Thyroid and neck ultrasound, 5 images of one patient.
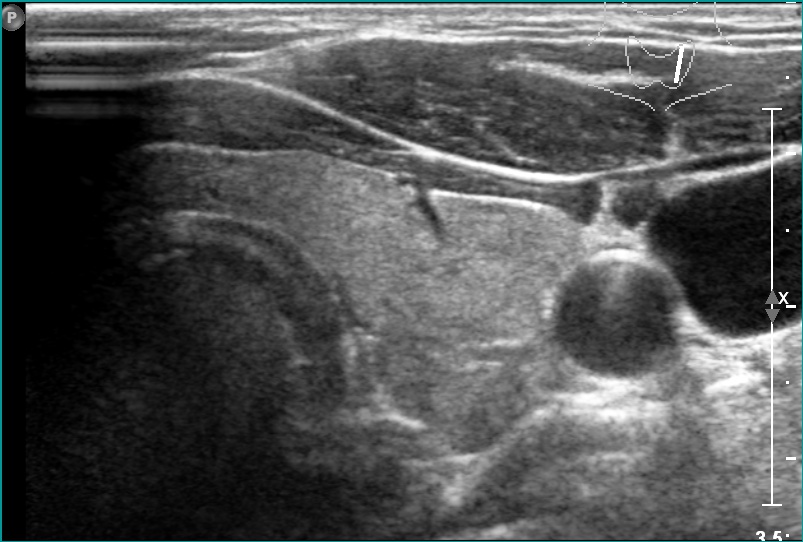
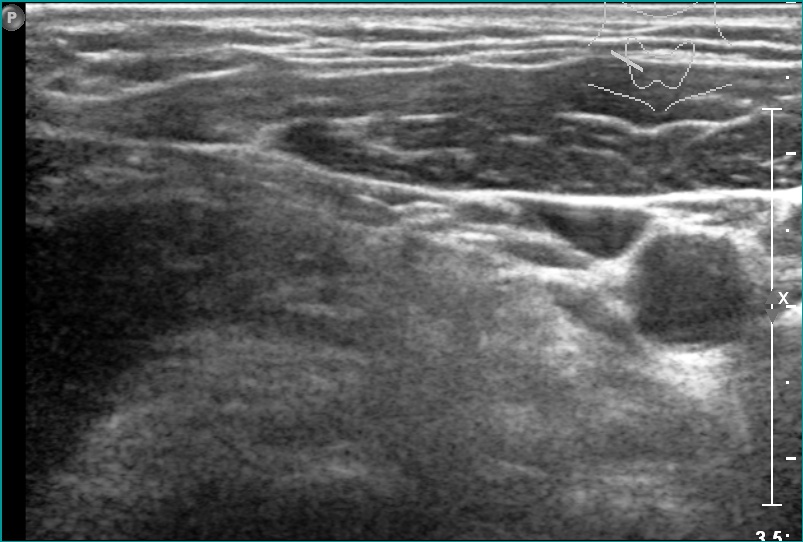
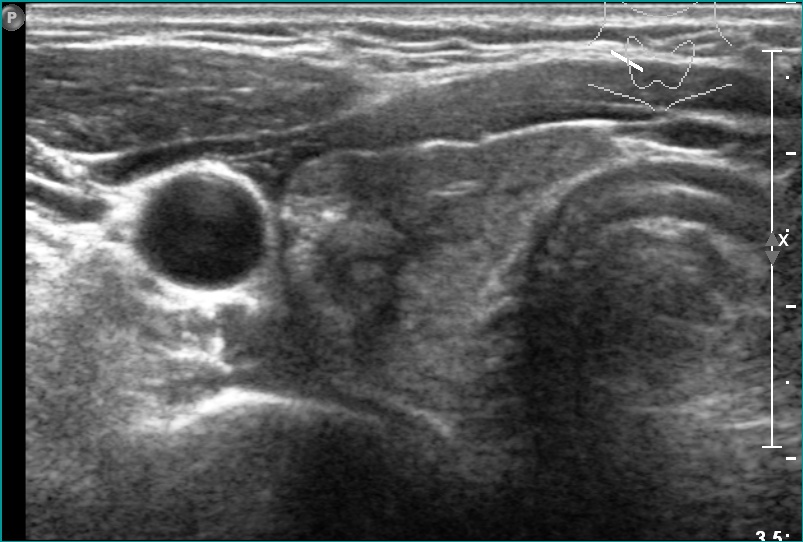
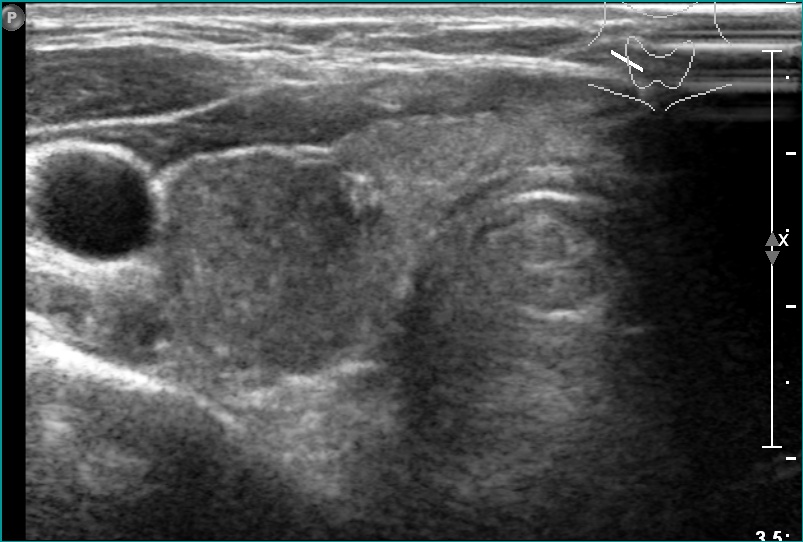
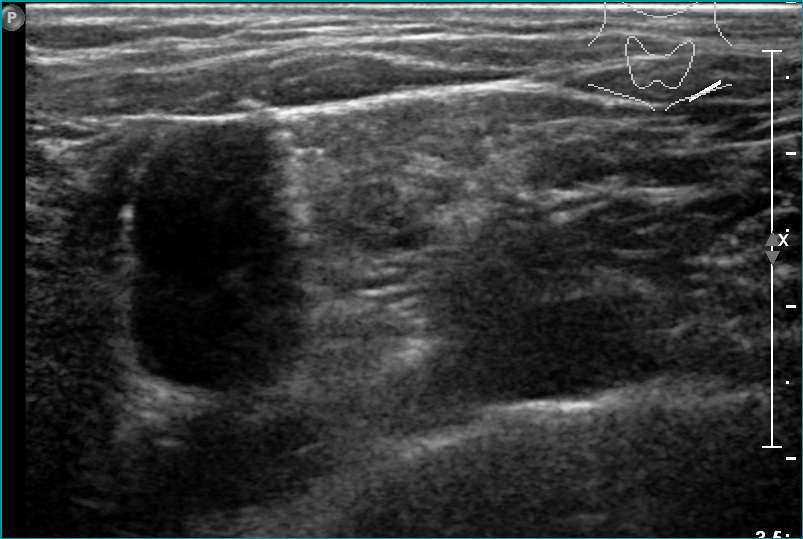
Grey-scale: all images. Transverse: images 3 and 4. No calipers are shown.
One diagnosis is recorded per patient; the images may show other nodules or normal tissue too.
Pathology after thyroid surgery: malignant.